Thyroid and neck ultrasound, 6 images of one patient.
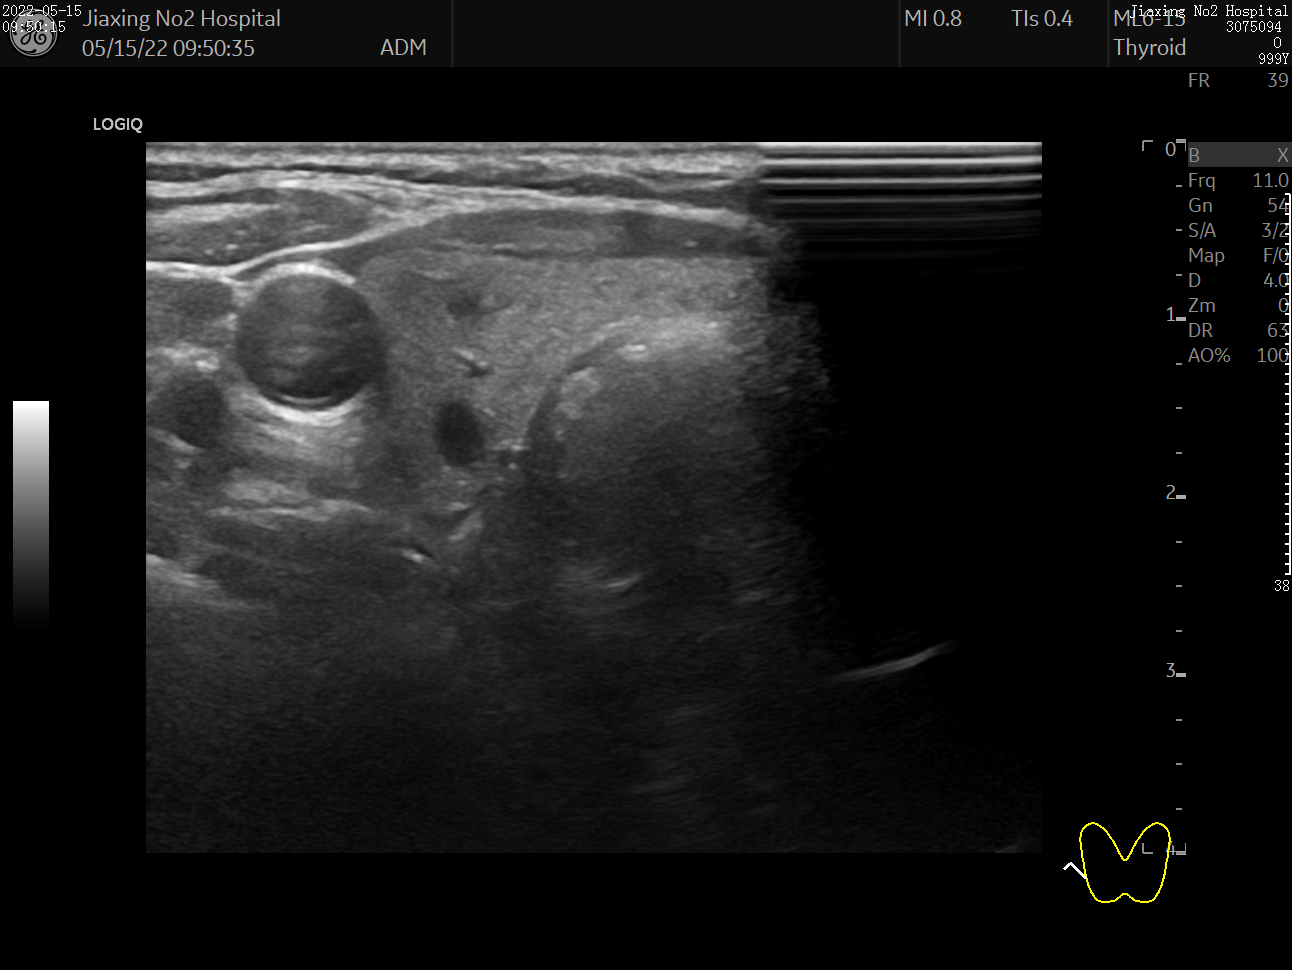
Image 1: Grey-scale, transverse.
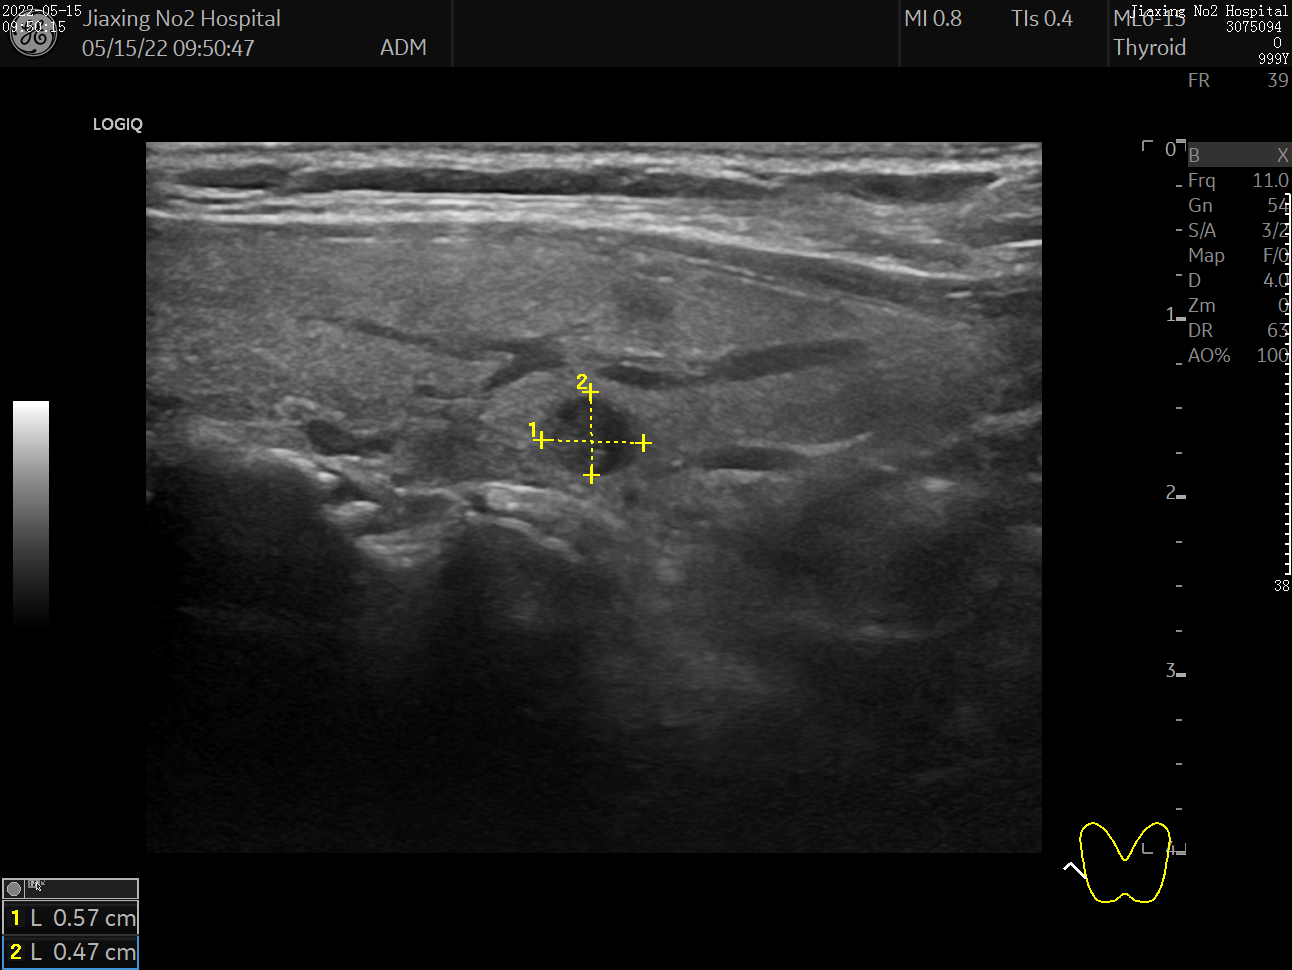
Image 2: Grey-scale, longitudinal, with calipers.
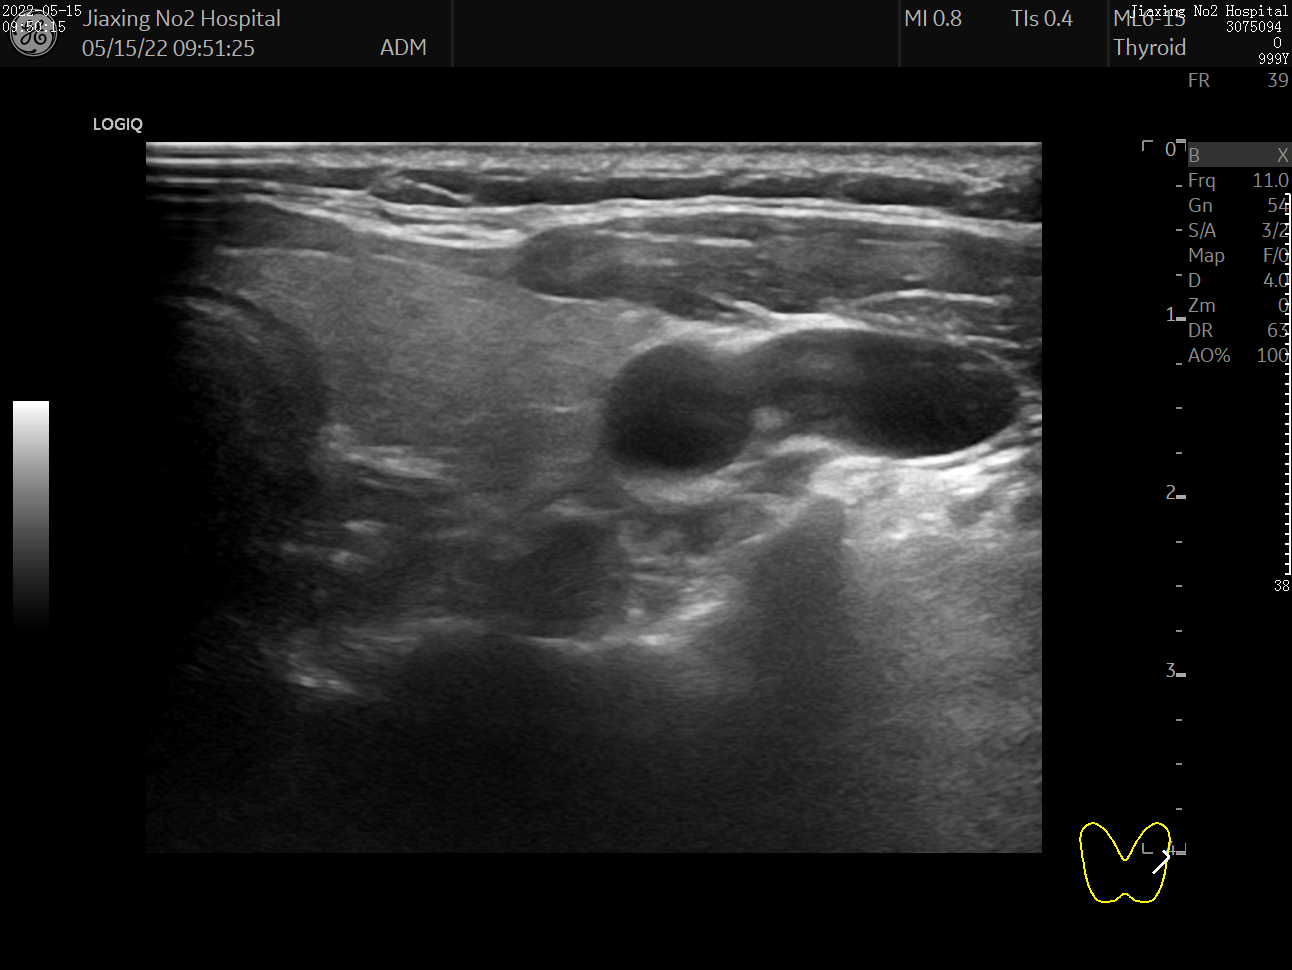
Image 3: Grey-scale.
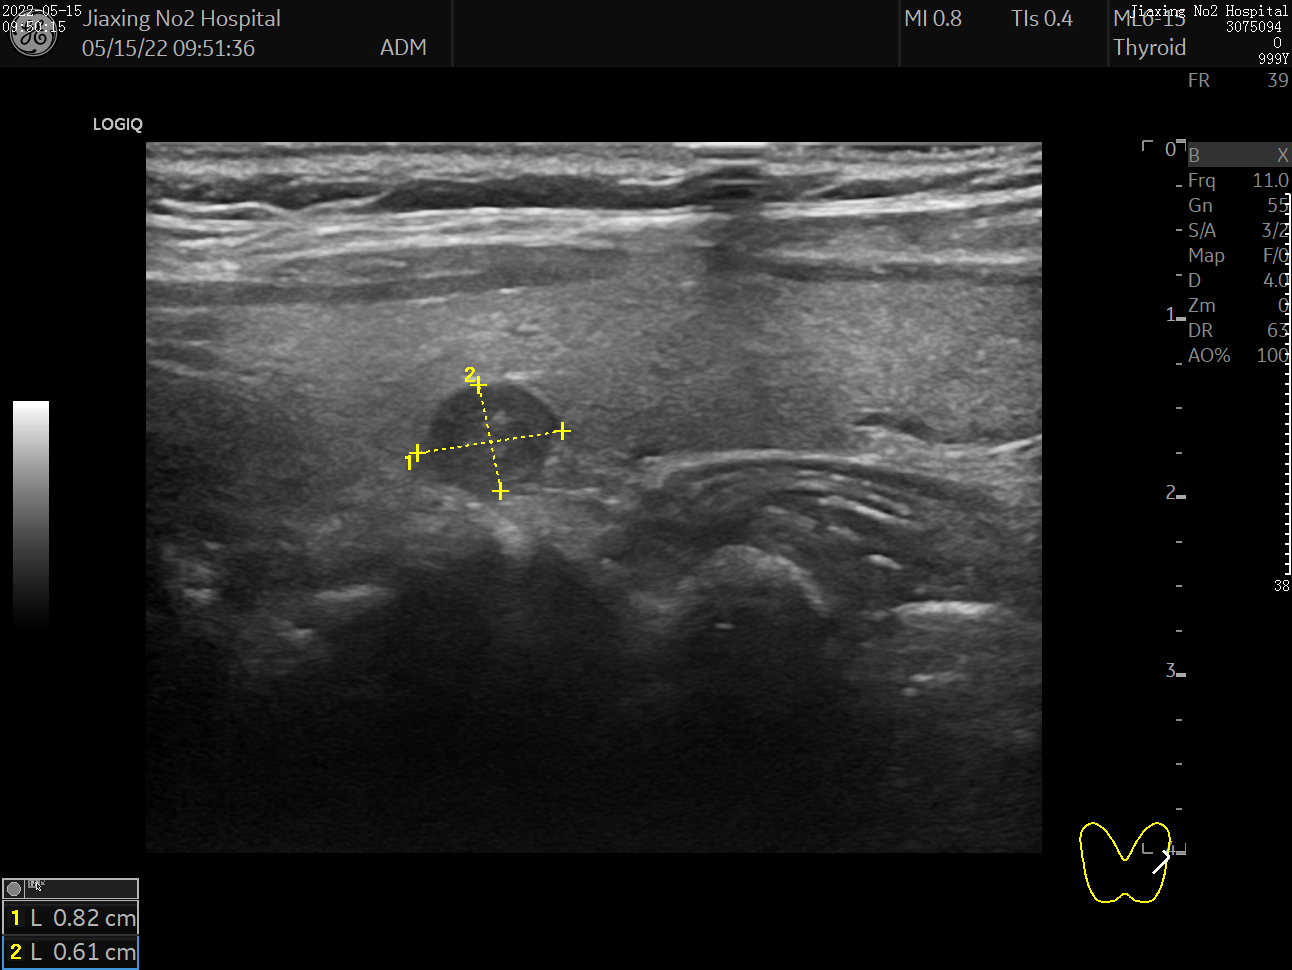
Image 4: Grey-scale, with calipers.
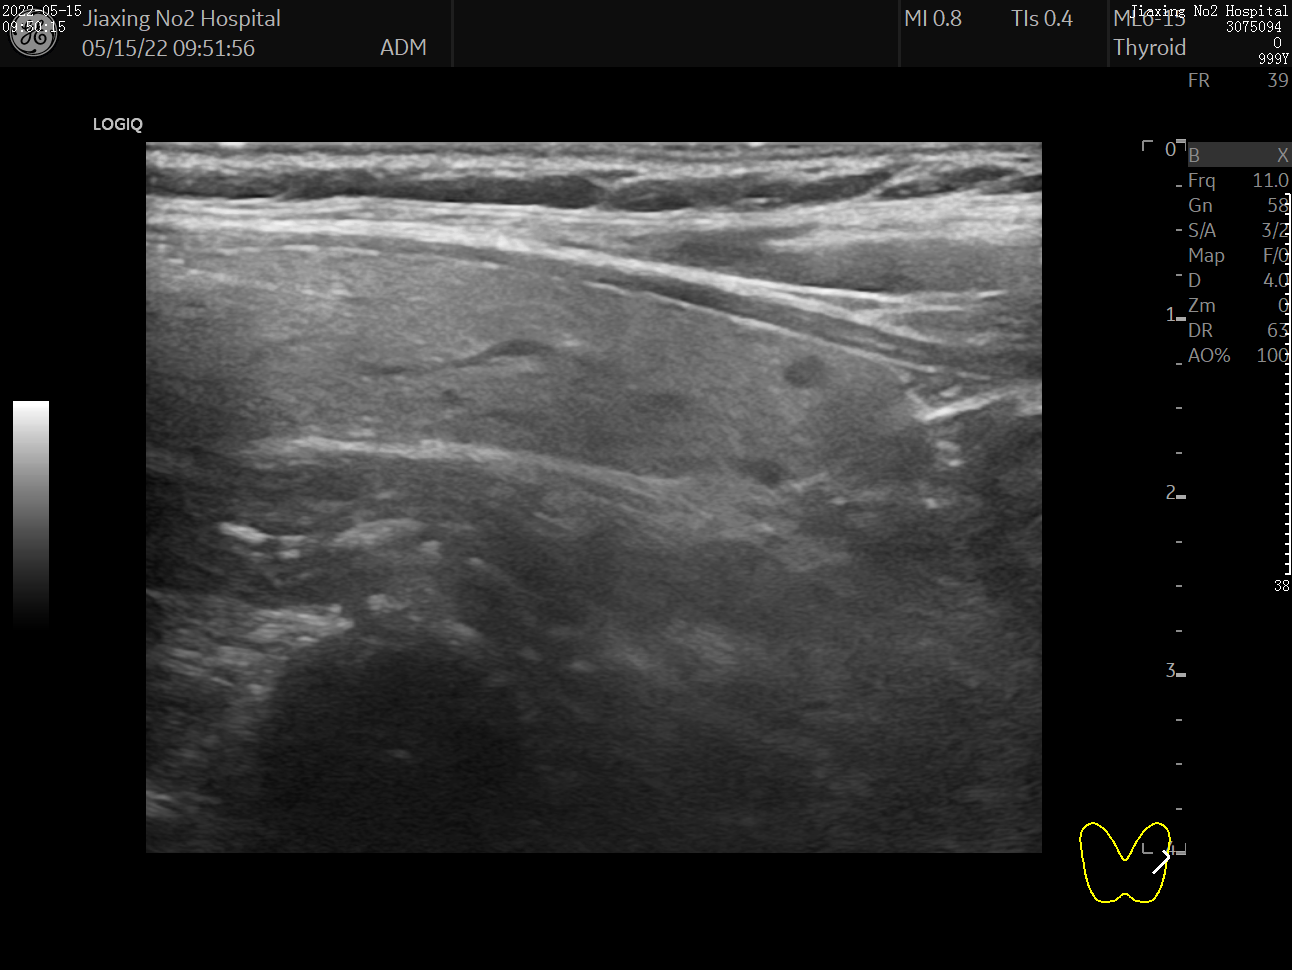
Image 5: Grey-scale, longitudinal.
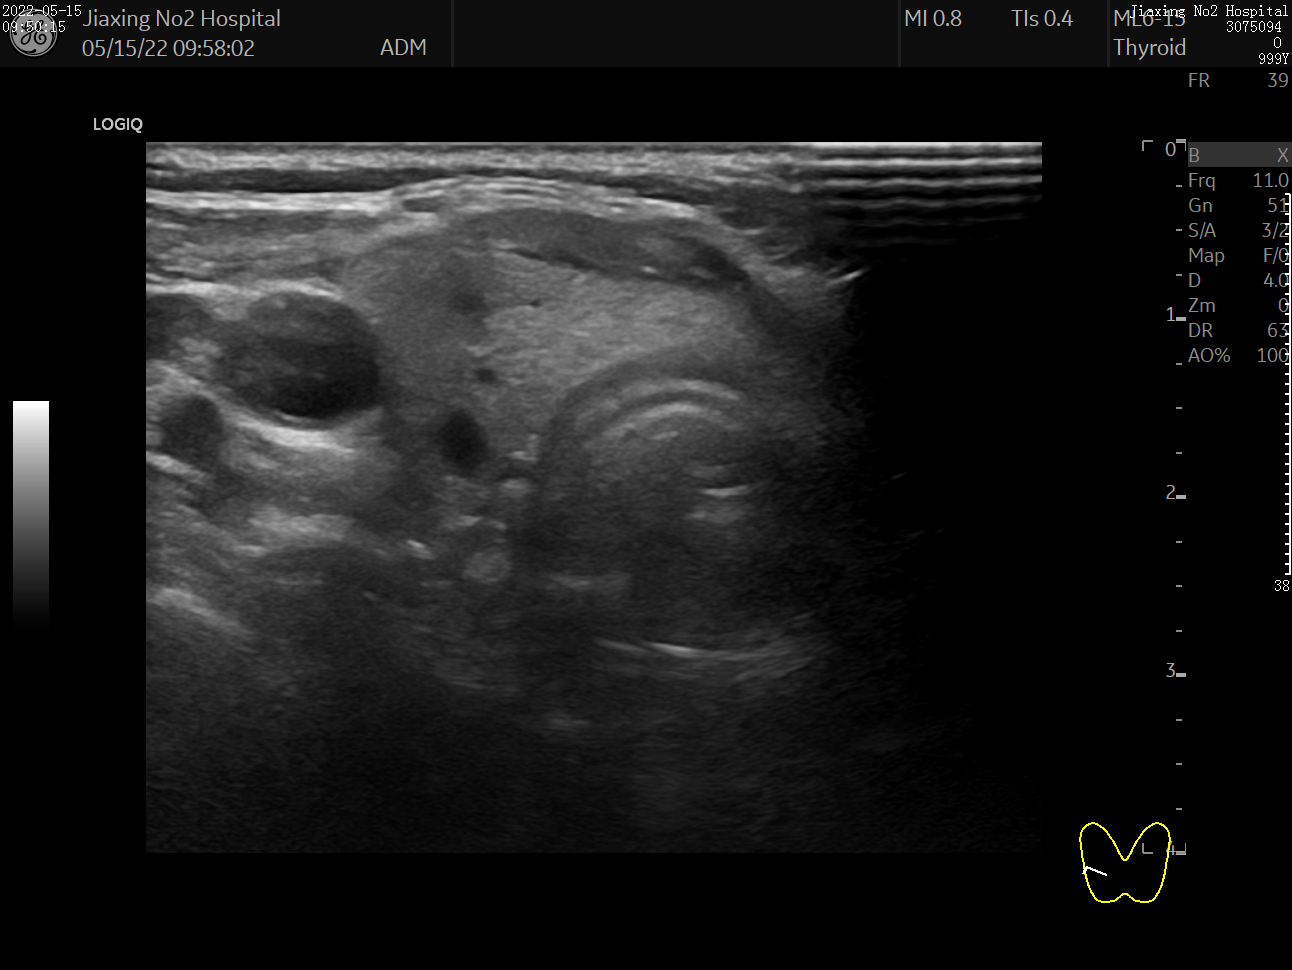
Image 6: Grey-scale, transverse.
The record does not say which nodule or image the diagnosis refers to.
Postoperative pathology: malignant.